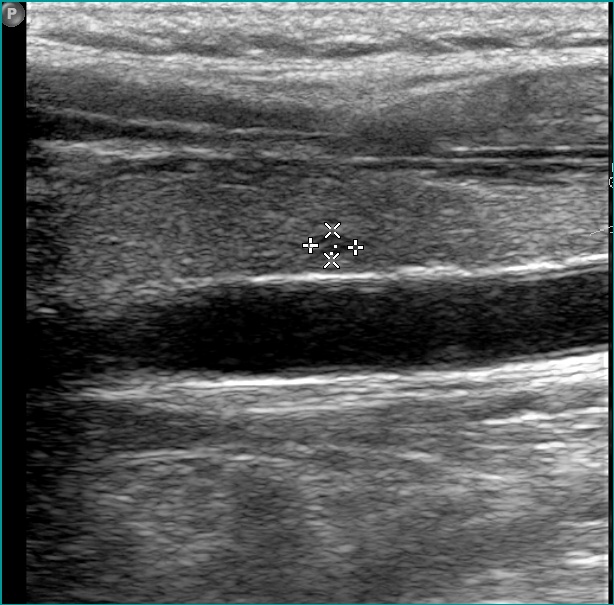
Ultrasound of the thyroid and neck.
Image 1: B-mode, longitudinal, calipers placed.
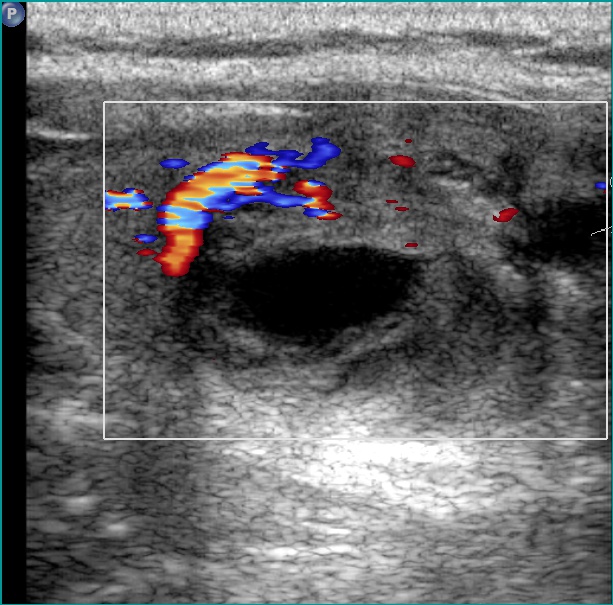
Image 2: Colour flow Doppler.
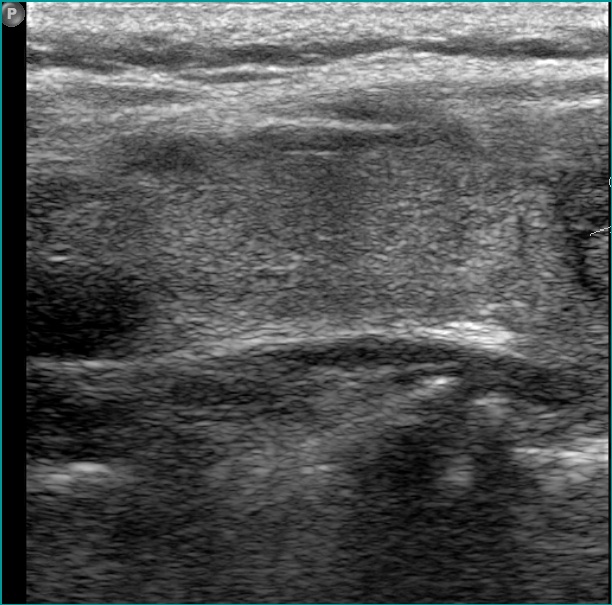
Image 3: B-mode, longitudinal.
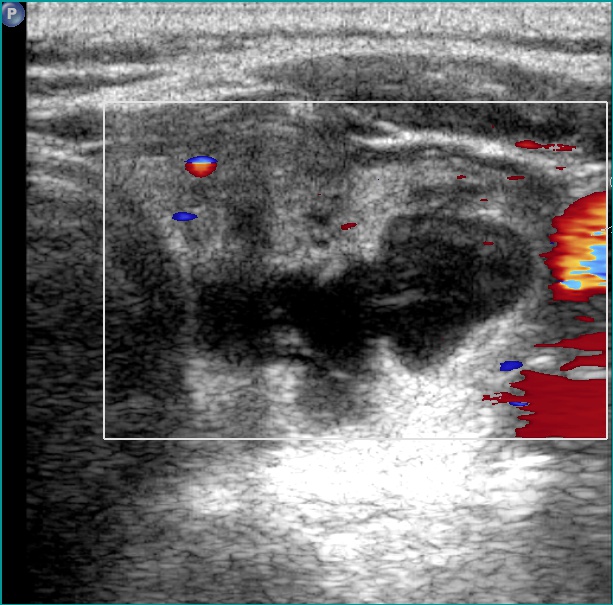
Image 4: Colour flow Doppler.
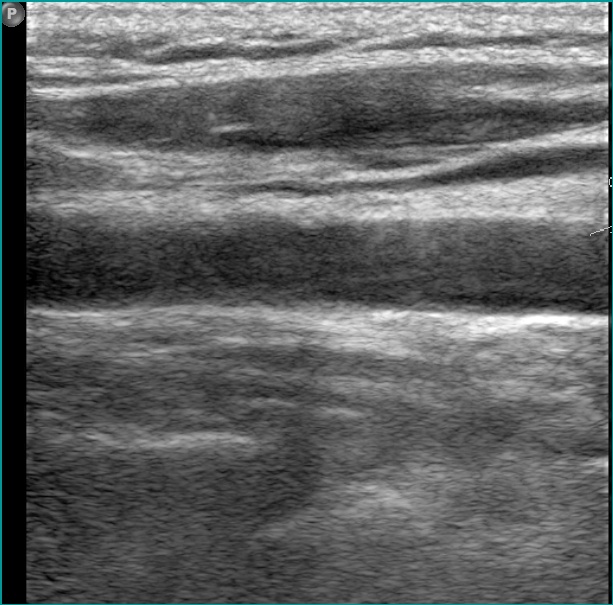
Image 5: B-mode.
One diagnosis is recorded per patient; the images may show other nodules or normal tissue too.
Postoperative pathology: benign.